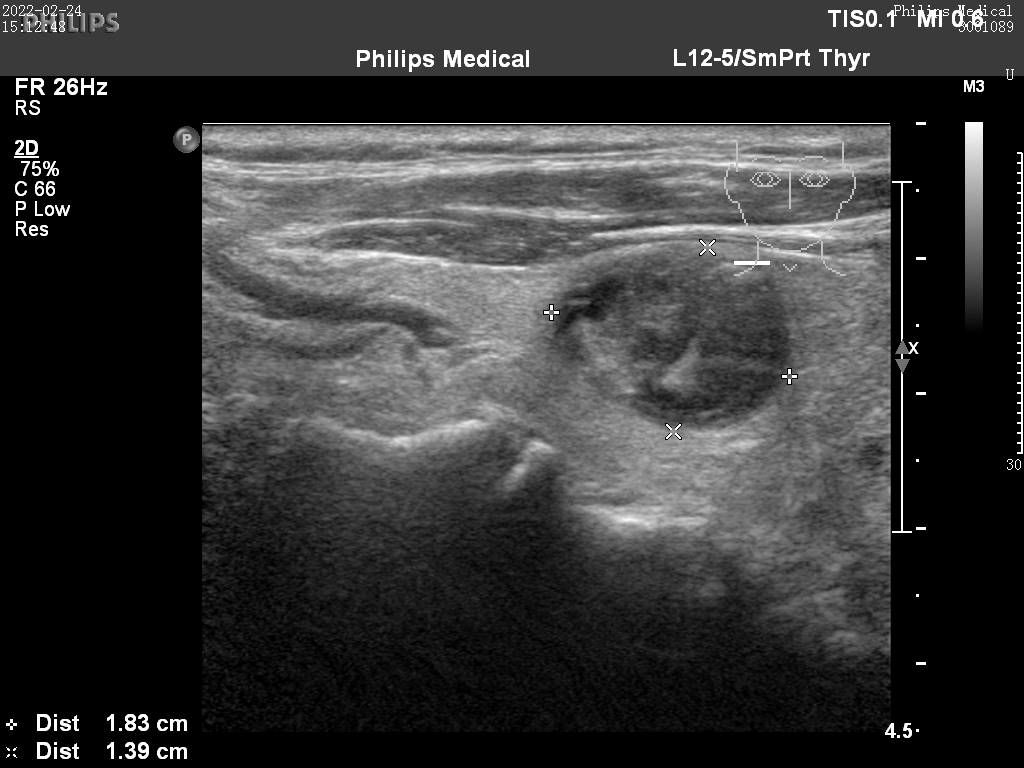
Neck ultrasound for thyroid disease.
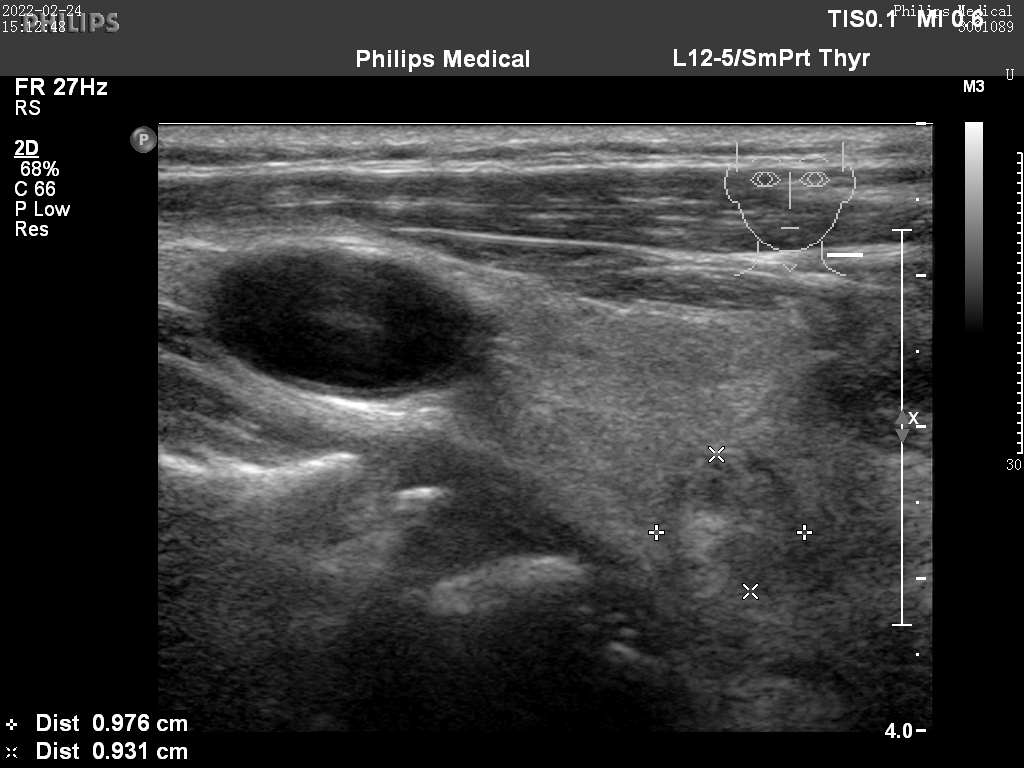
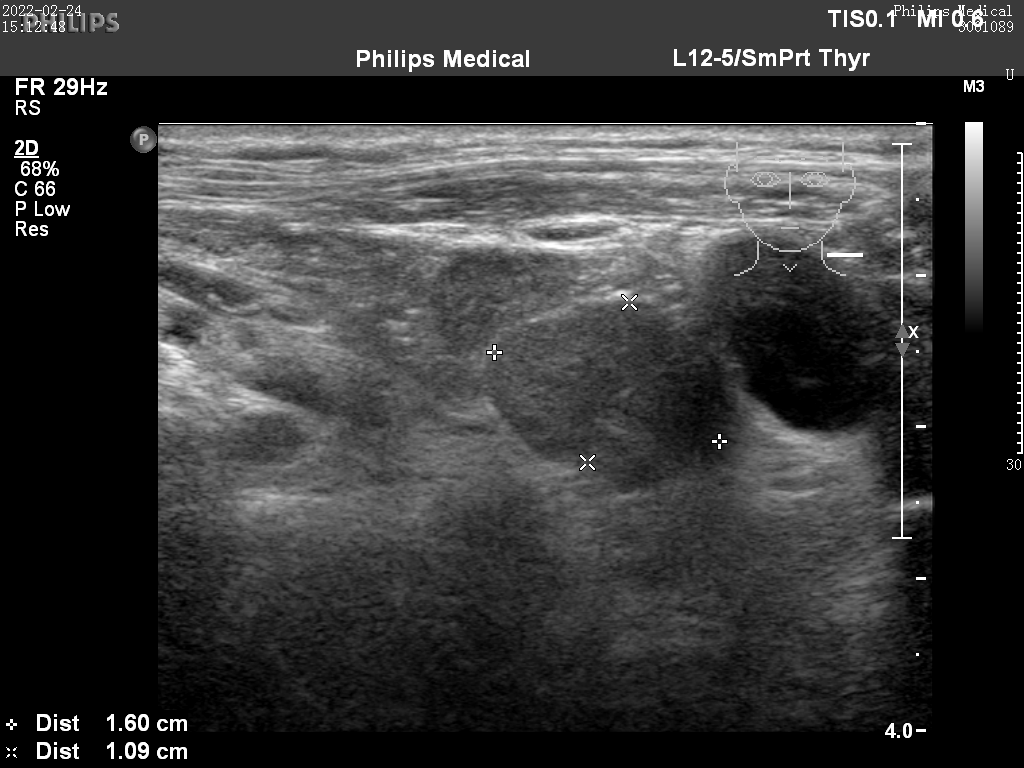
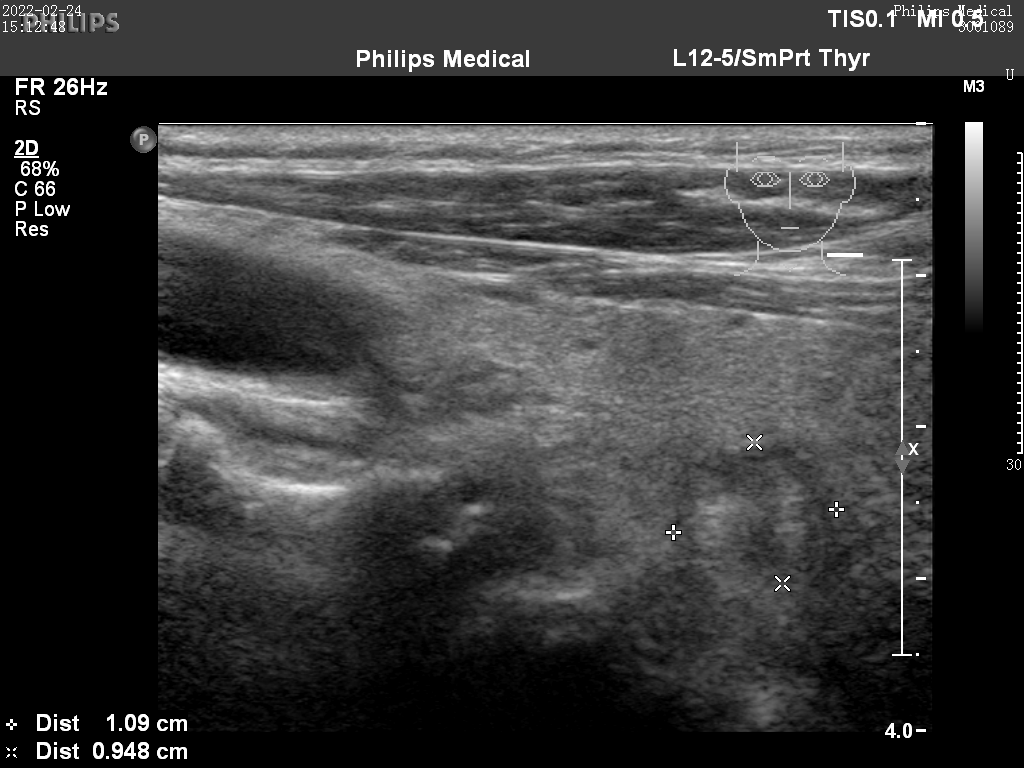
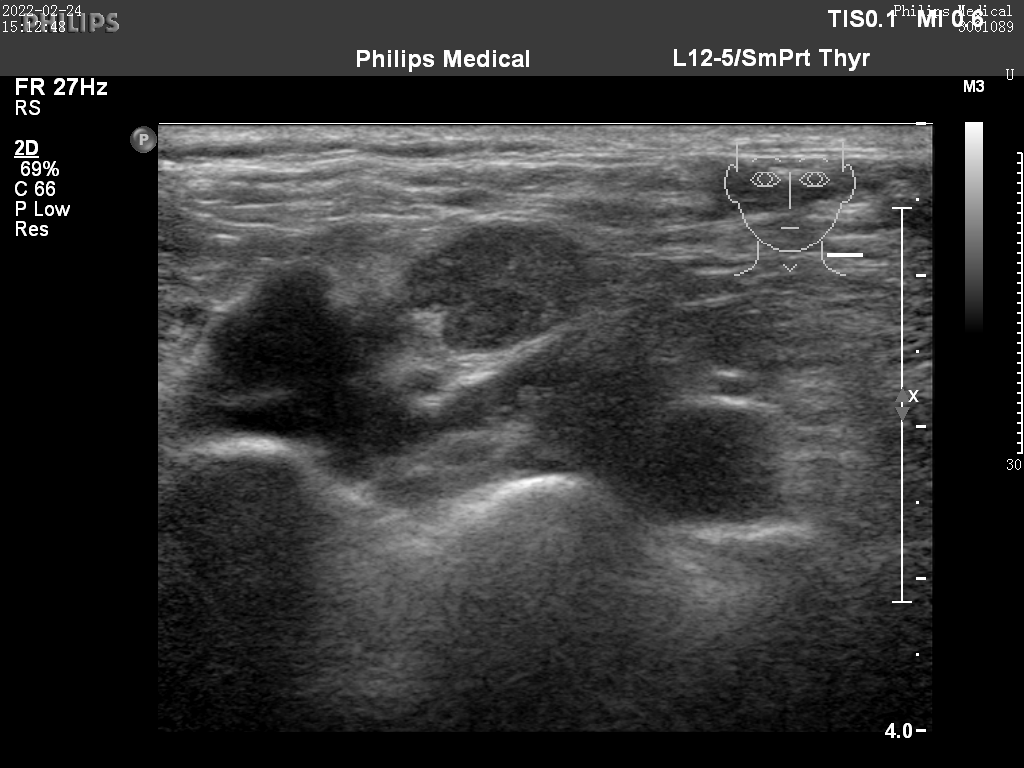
B-mode: all images. Transverse: image 1. Calipers on images 1, 2, 3 and 4.
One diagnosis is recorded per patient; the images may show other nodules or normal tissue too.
Postoperative pathology: benign.